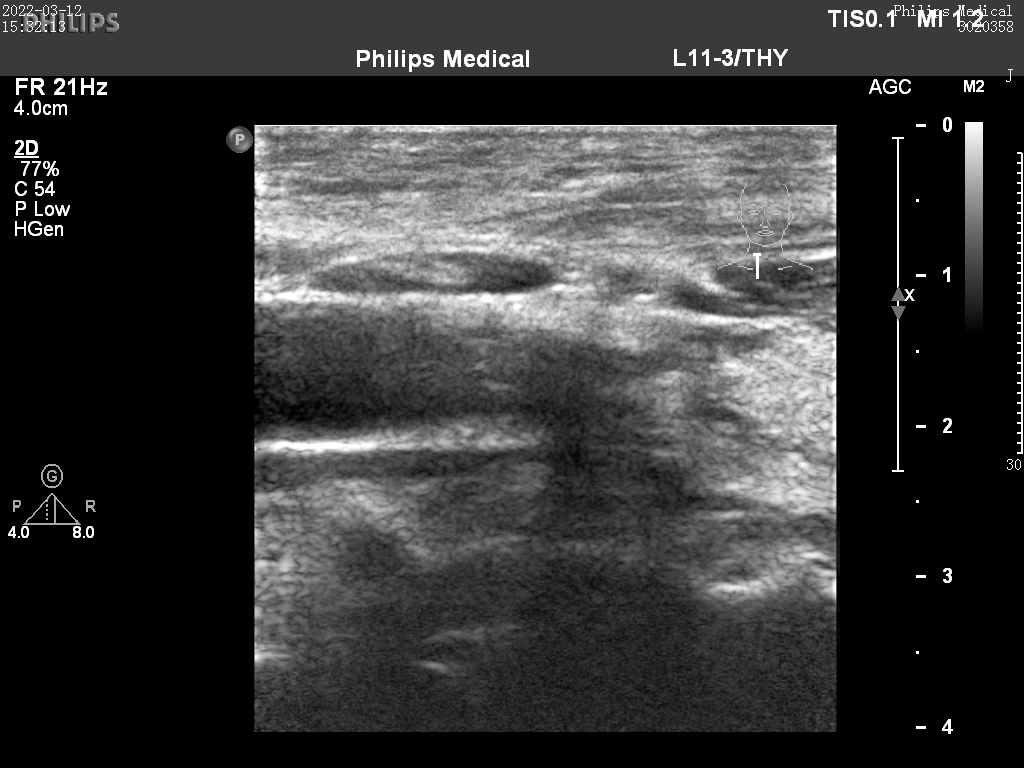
Ultrasound of the thyroid gland.
Image 1: B-mode.
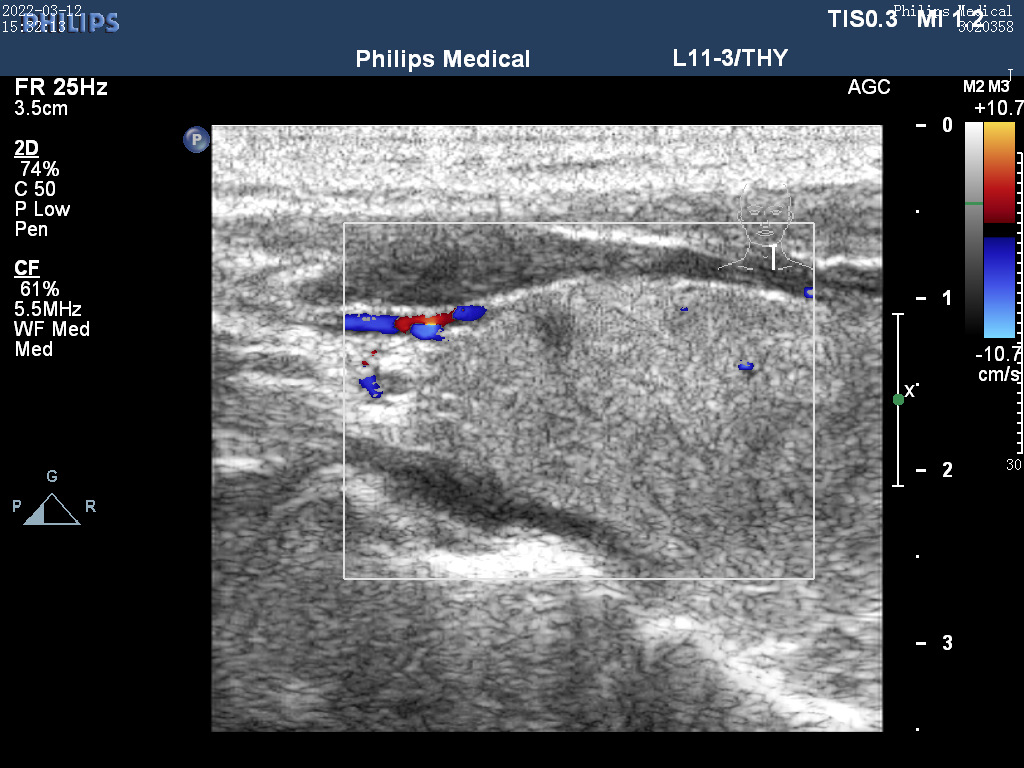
Image 2: Colour flow Doppler, longitudinal.
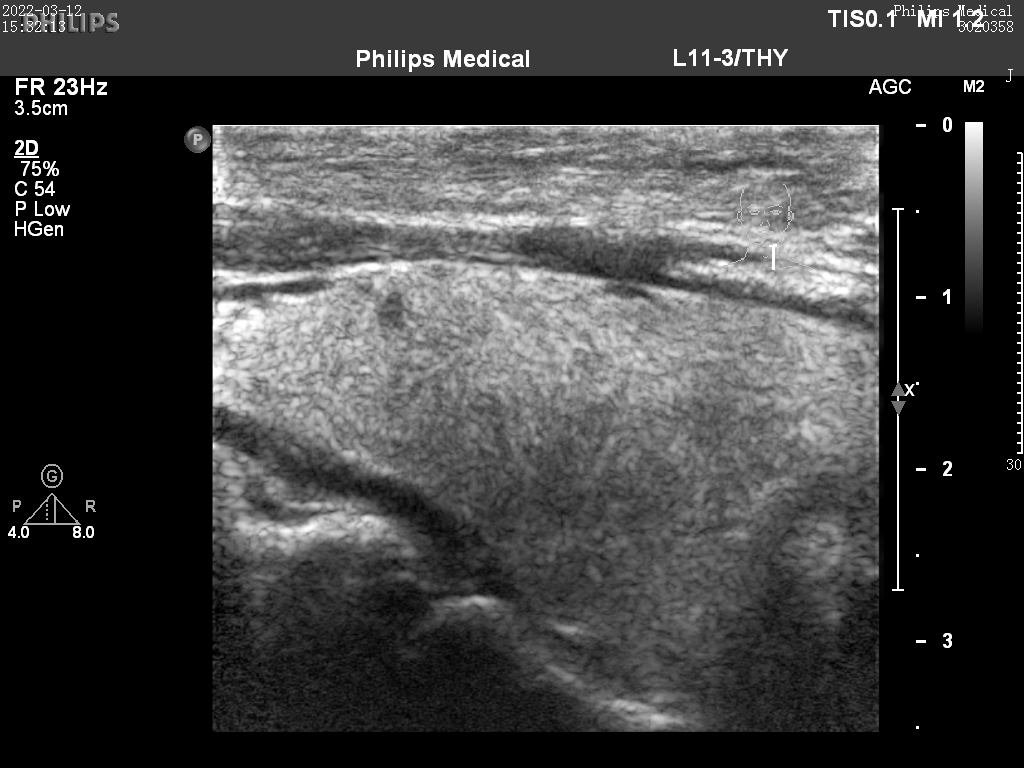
Image 3: B-mode.
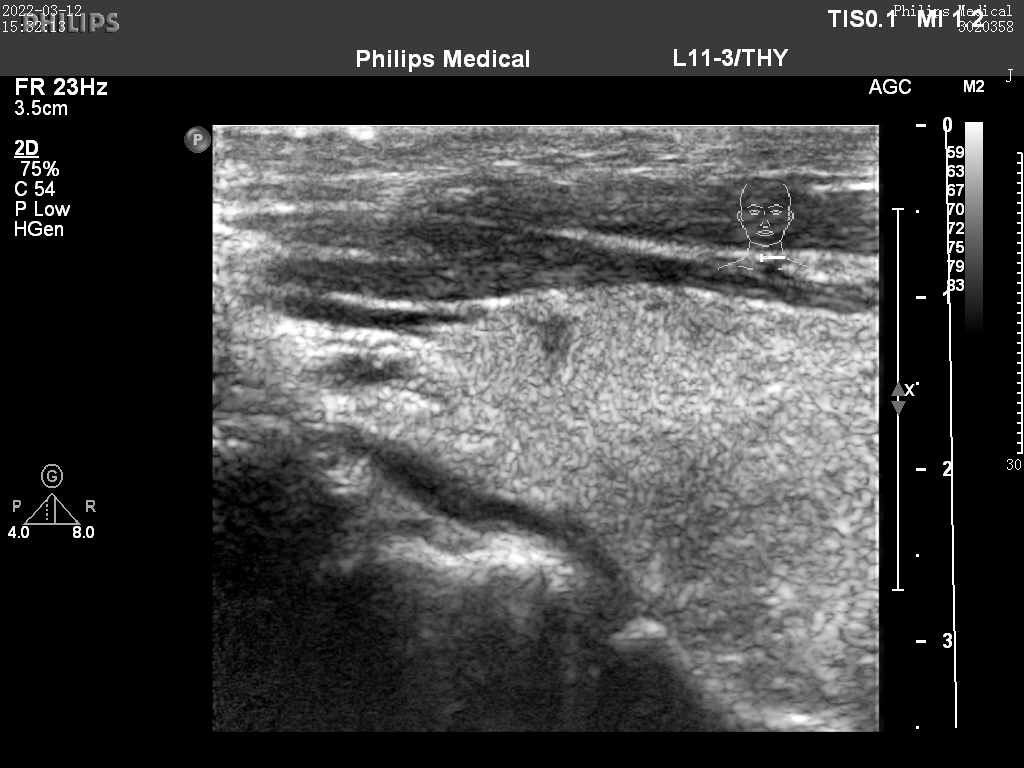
Image 4: B-mode.
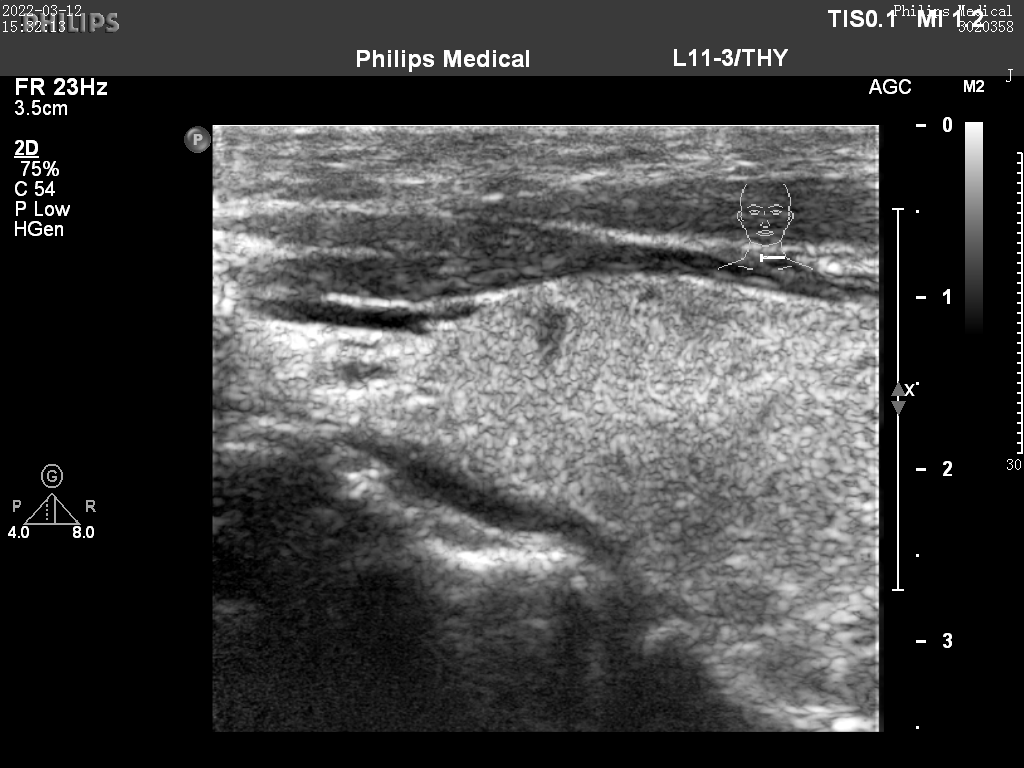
Image 5: B-mode.
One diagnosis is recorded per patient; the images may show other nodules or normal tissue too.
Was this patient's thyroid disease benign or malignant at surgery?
The patient had thyroid surgery, and histology showed a malignant tumour.